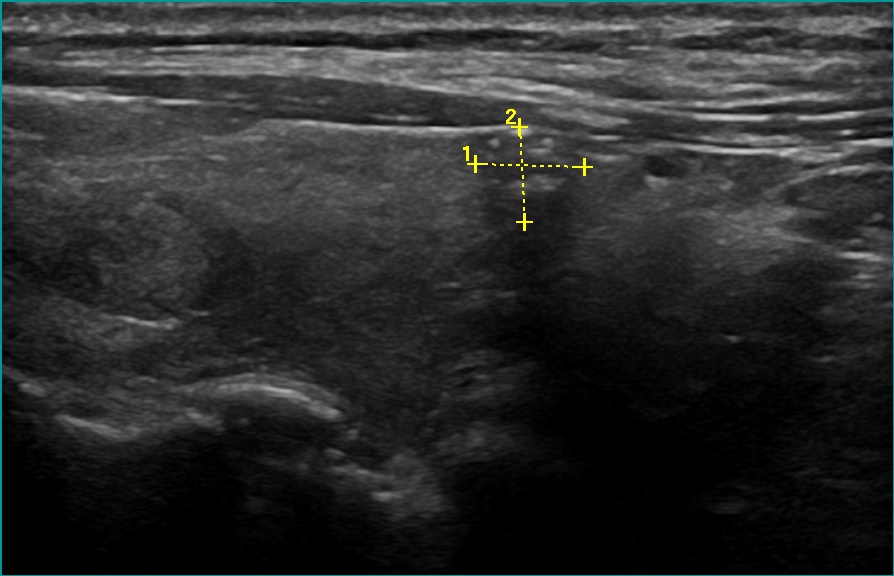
Ultrasound of the thyroid and neck.
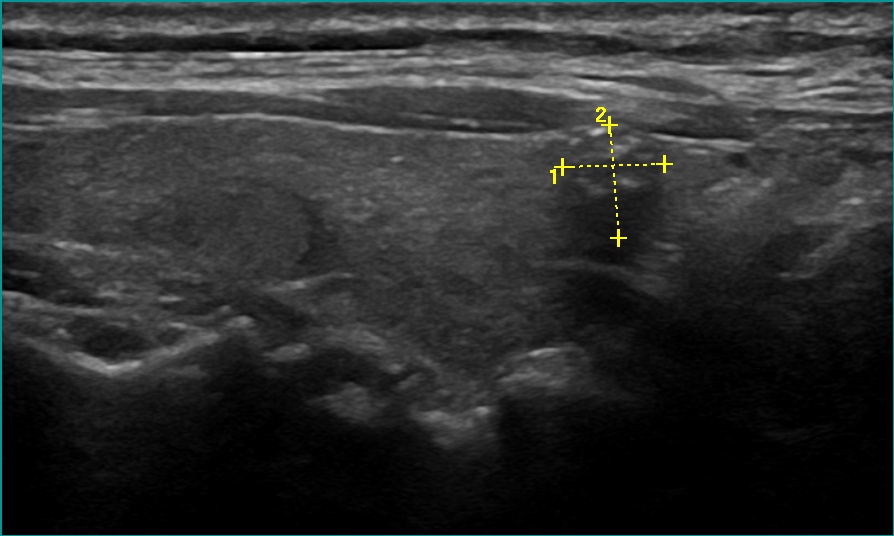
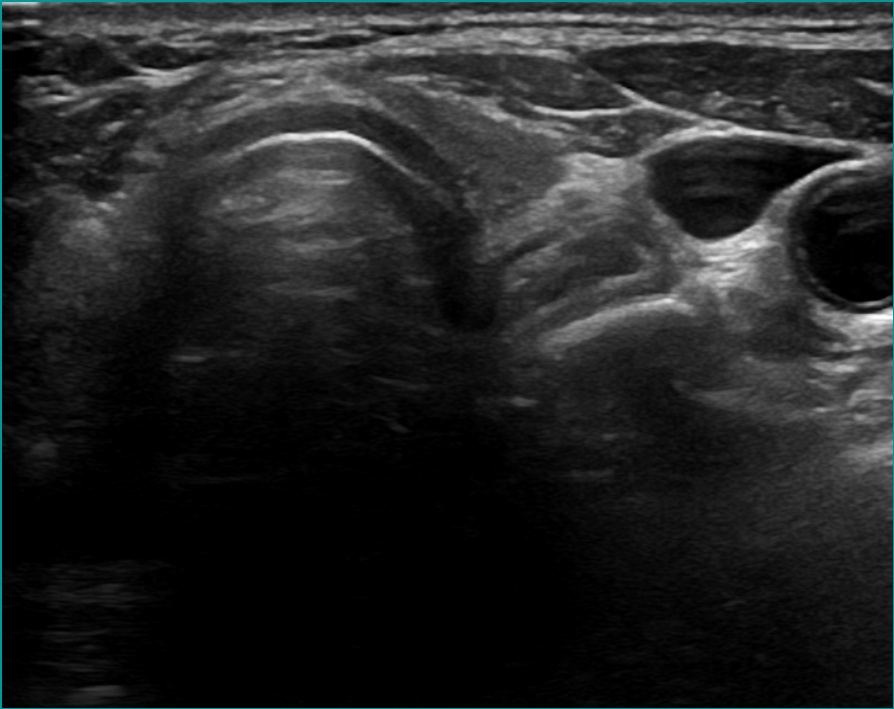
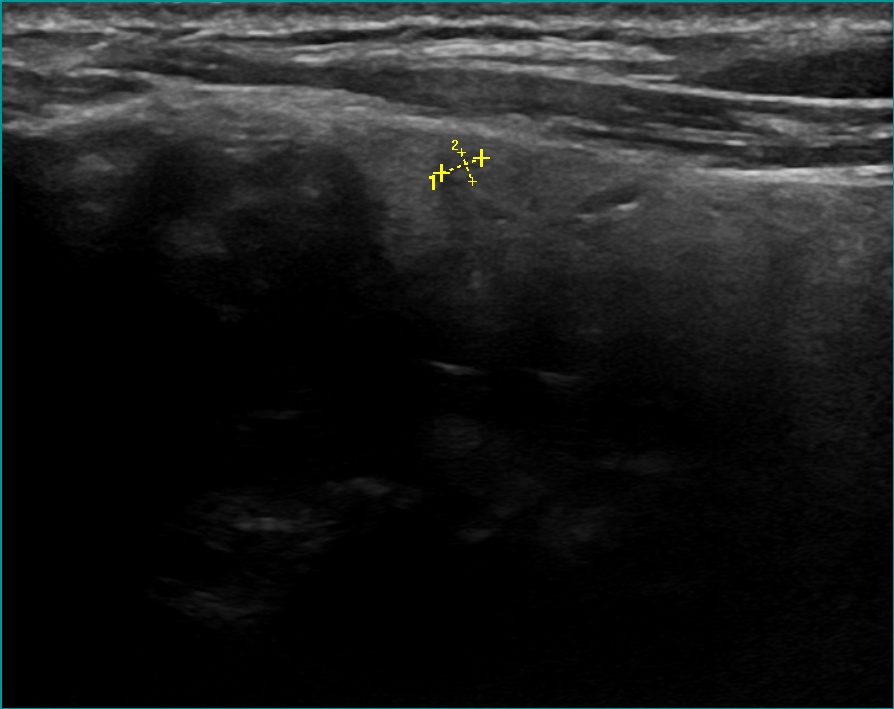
B-mode: all images. Transverse: image 3. Calipers are placed on images 1, 2 and 4.
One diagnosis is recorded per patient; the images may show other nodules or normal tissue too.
Postoperative pathology: malignant.